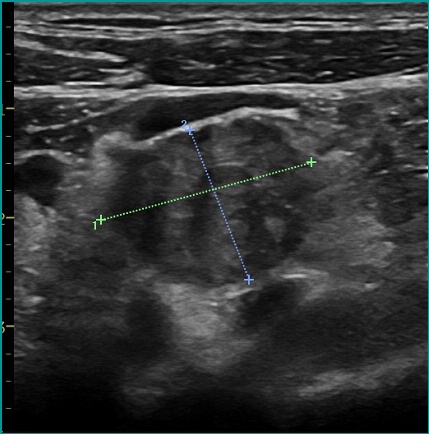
Ultrasound of the thyroid and neck.
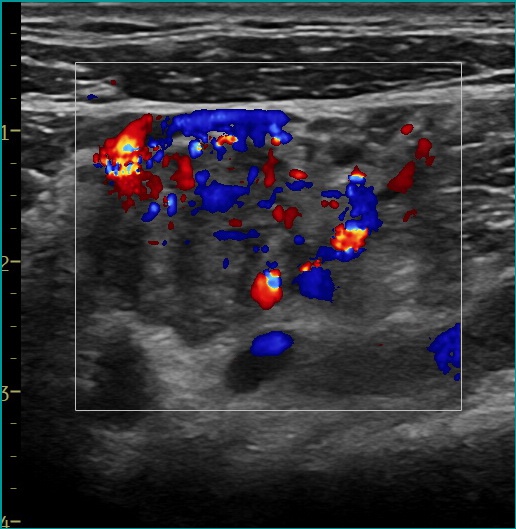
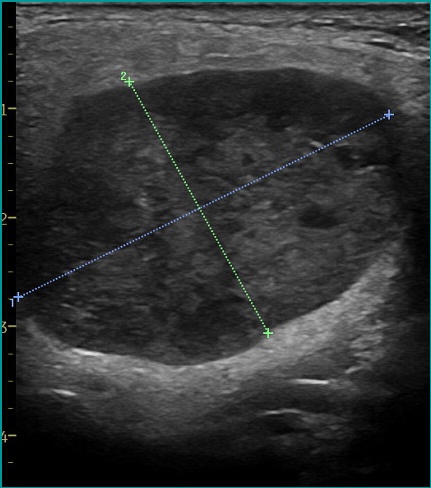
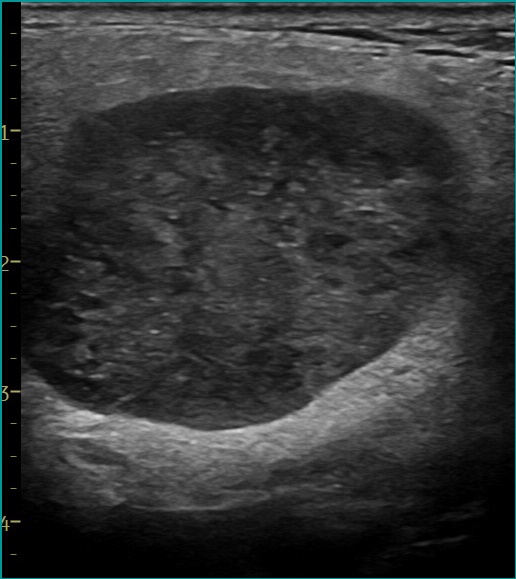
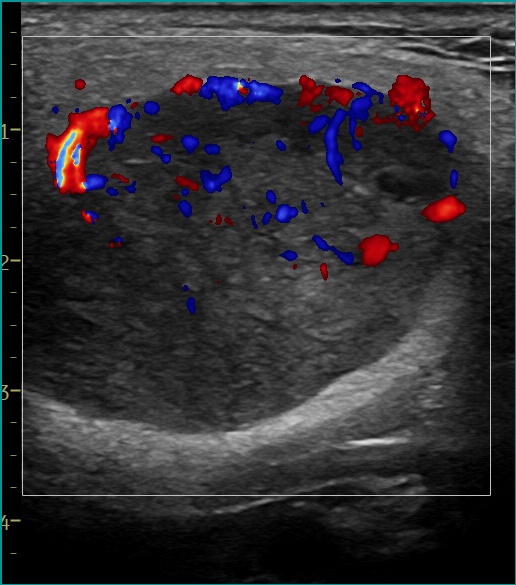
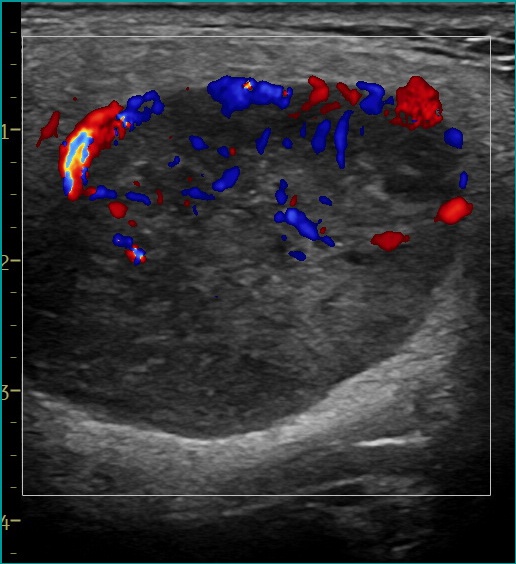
Grey-scale: images 1, 3 and 4. Colour Doppler: images 2, 5 and 6. Calipers are placed on images 1 and 3.
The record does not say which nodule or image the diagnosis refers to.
Pathology after thyroid surgery: malignant.